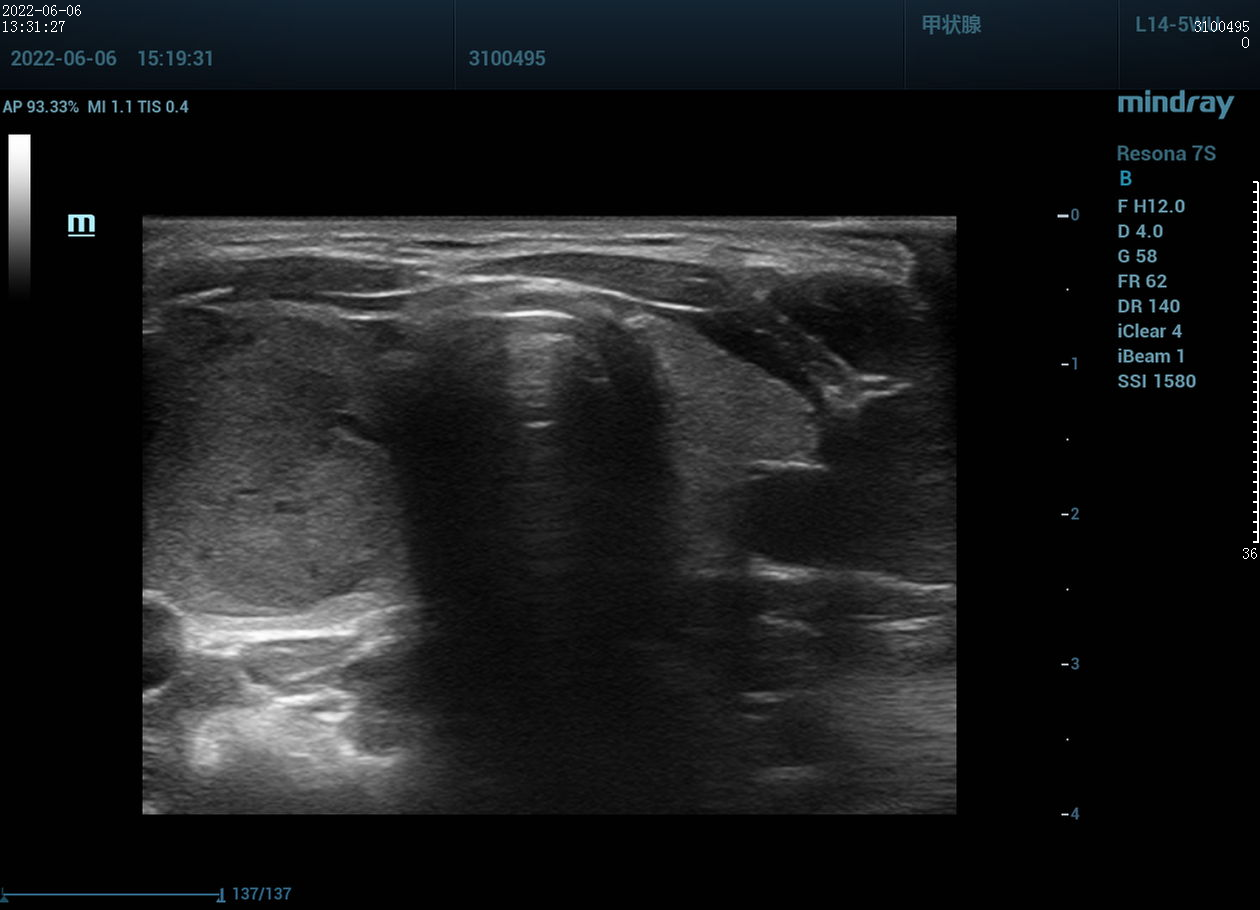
Neck ultrasound for thyroid disease.
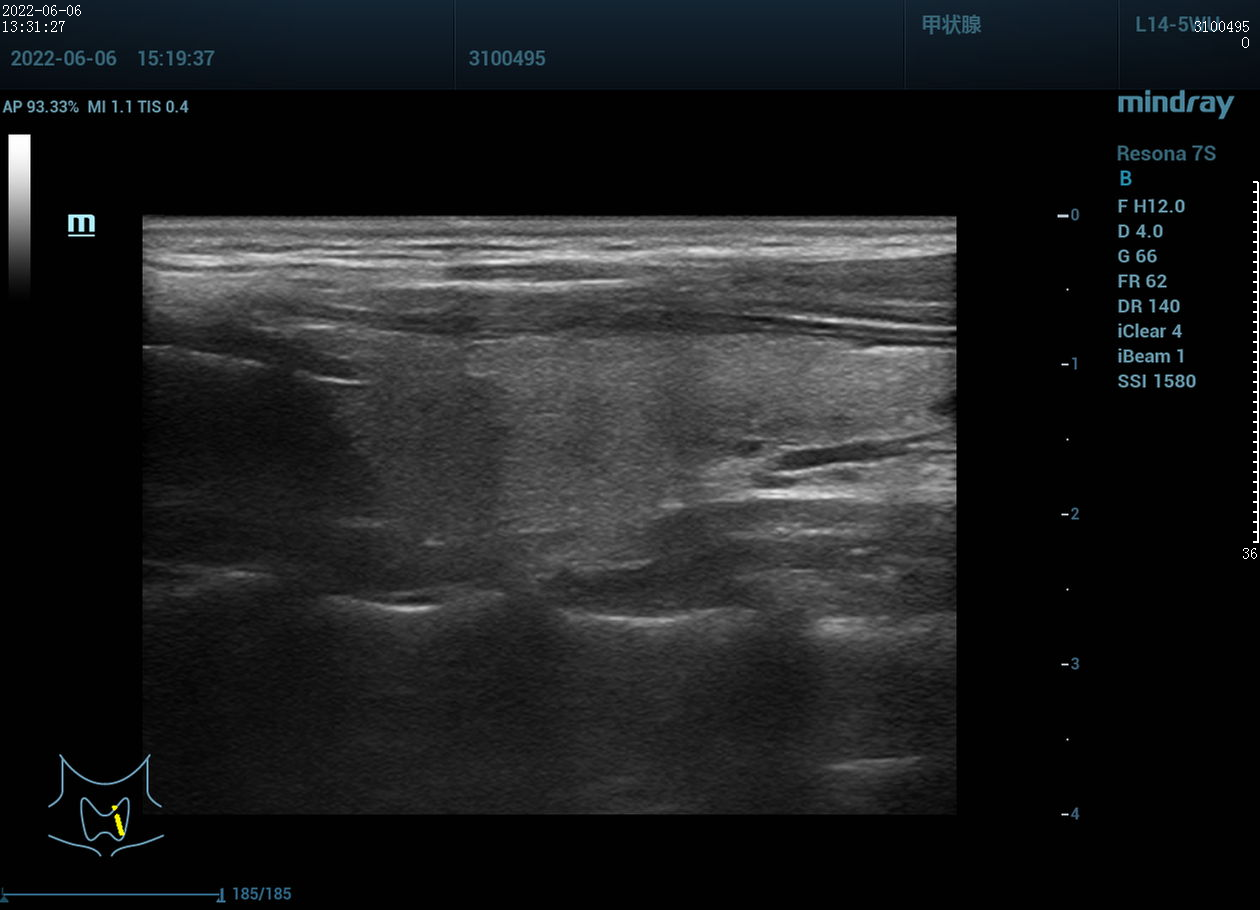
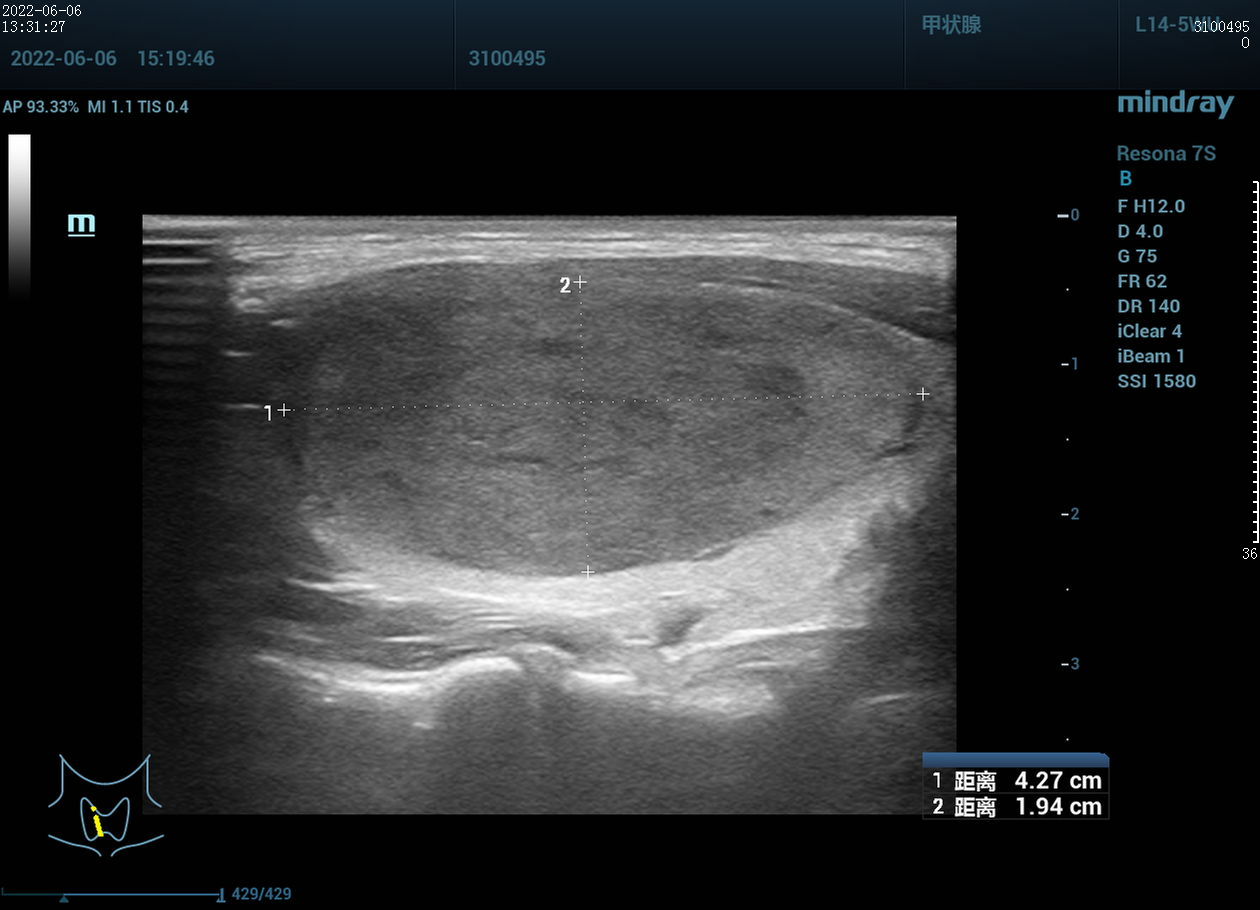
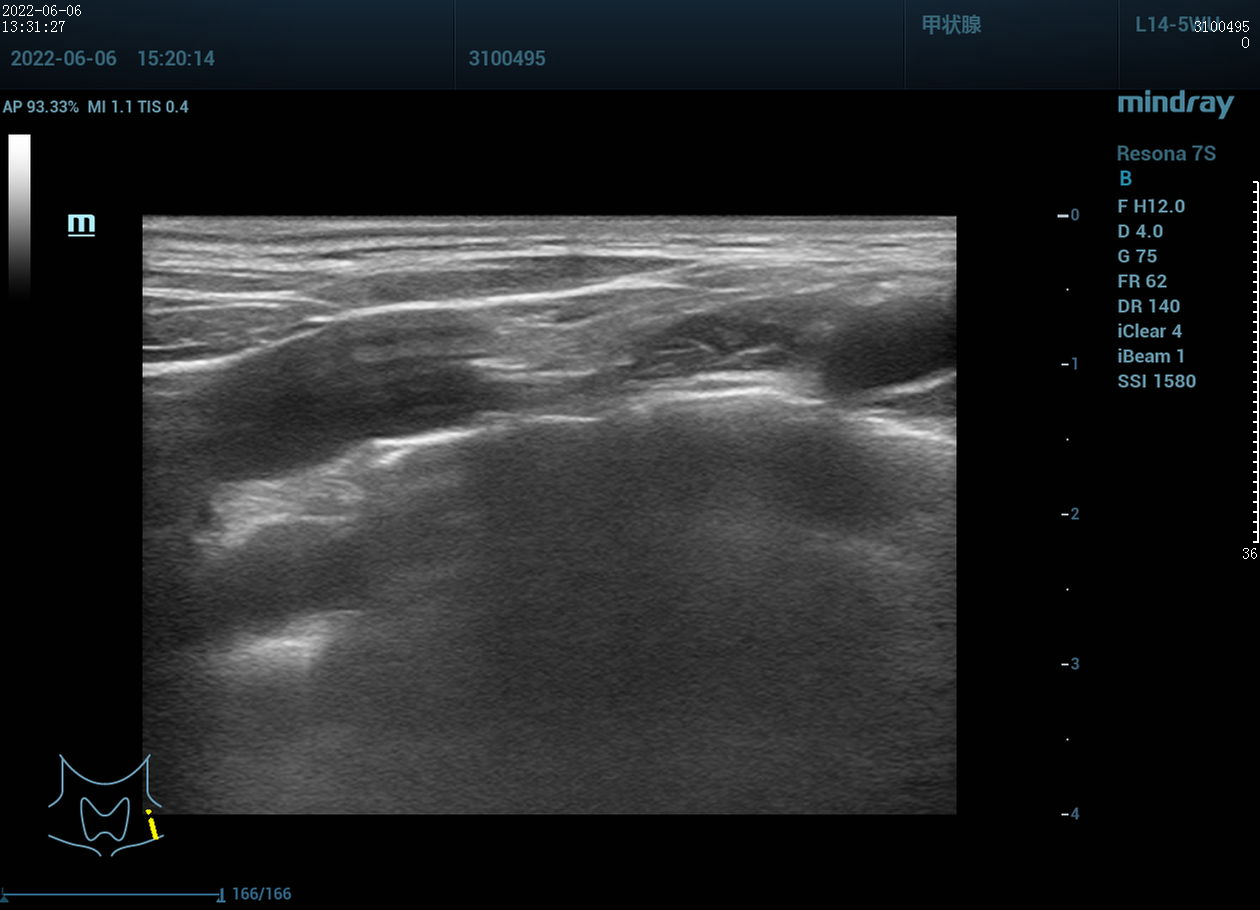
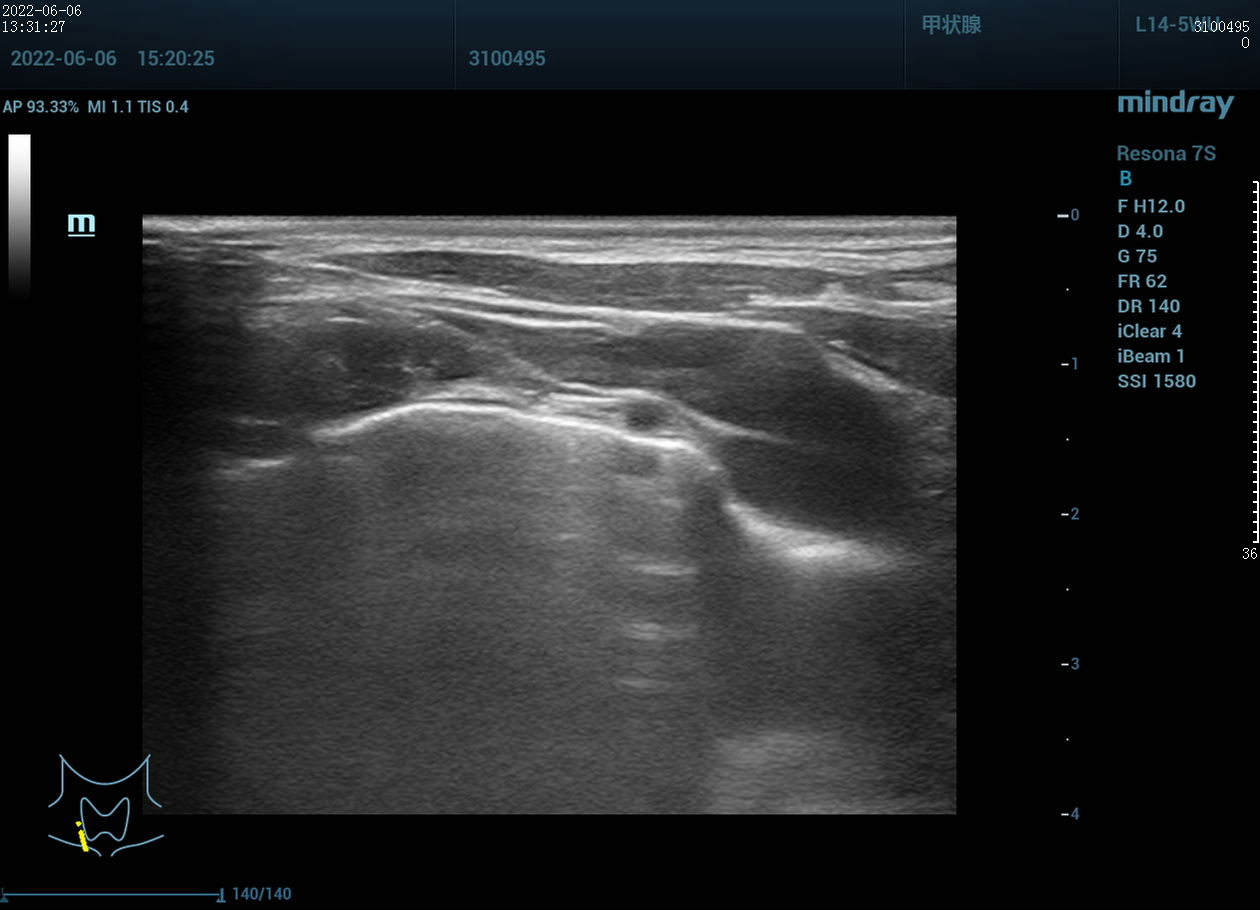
Grey-scale: all images. Transverse: image 1. Longitudinal: images 2 and 3. Calipers on image 3.
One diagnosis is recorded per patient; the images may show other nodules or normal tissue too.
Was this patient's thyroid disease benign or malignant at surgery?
Surgical histology: benign.